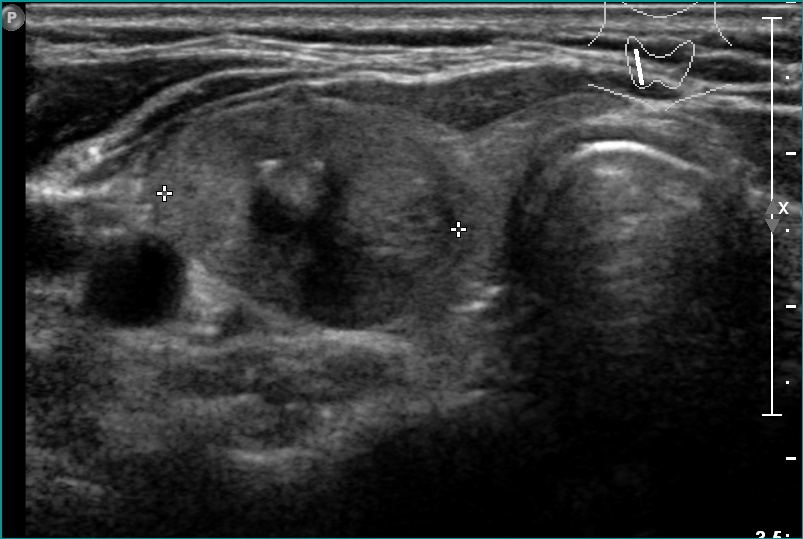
Neck ultrasound for thyroid disease.
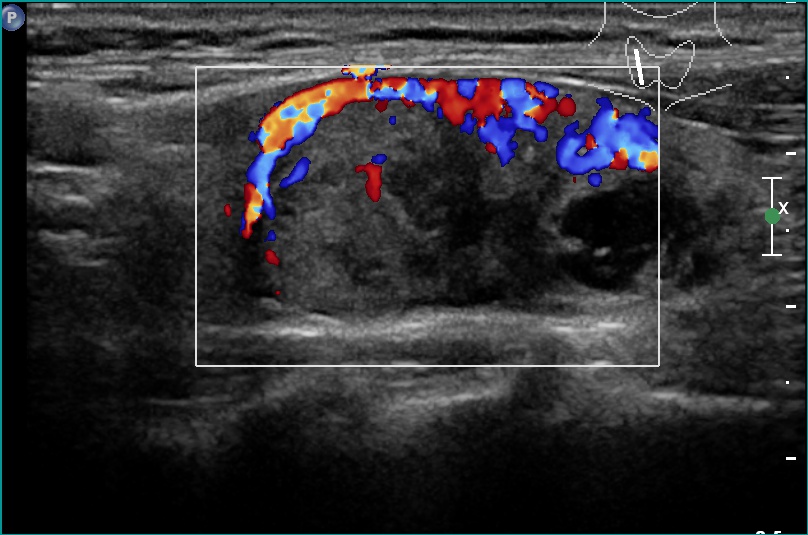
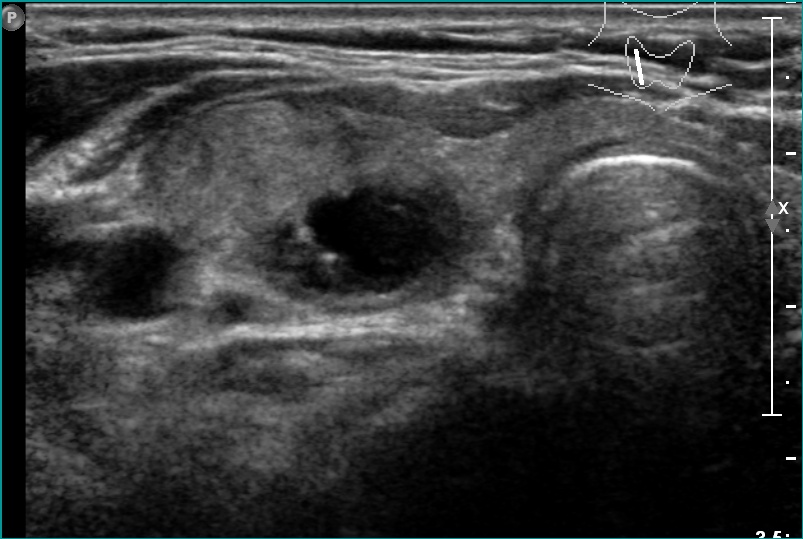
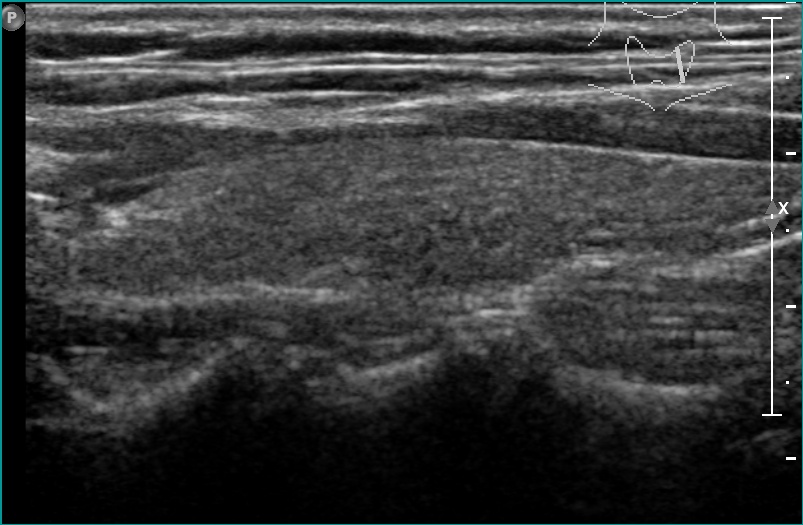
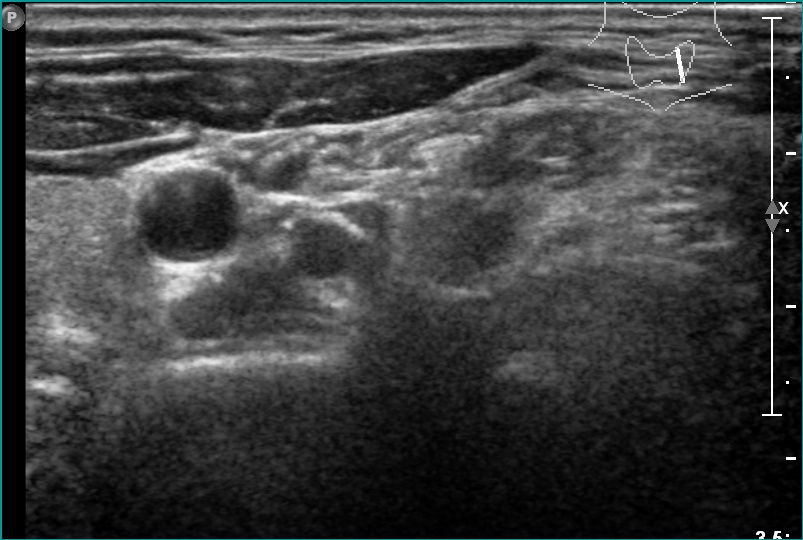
Grey-scale: images 1, 3, 4 and 5. Colour flow Doppler: image 2. Longitudinal: image 4. Calipers are placed on image 1.
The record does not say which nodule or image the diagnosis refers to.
Postoperative pathology: malignant.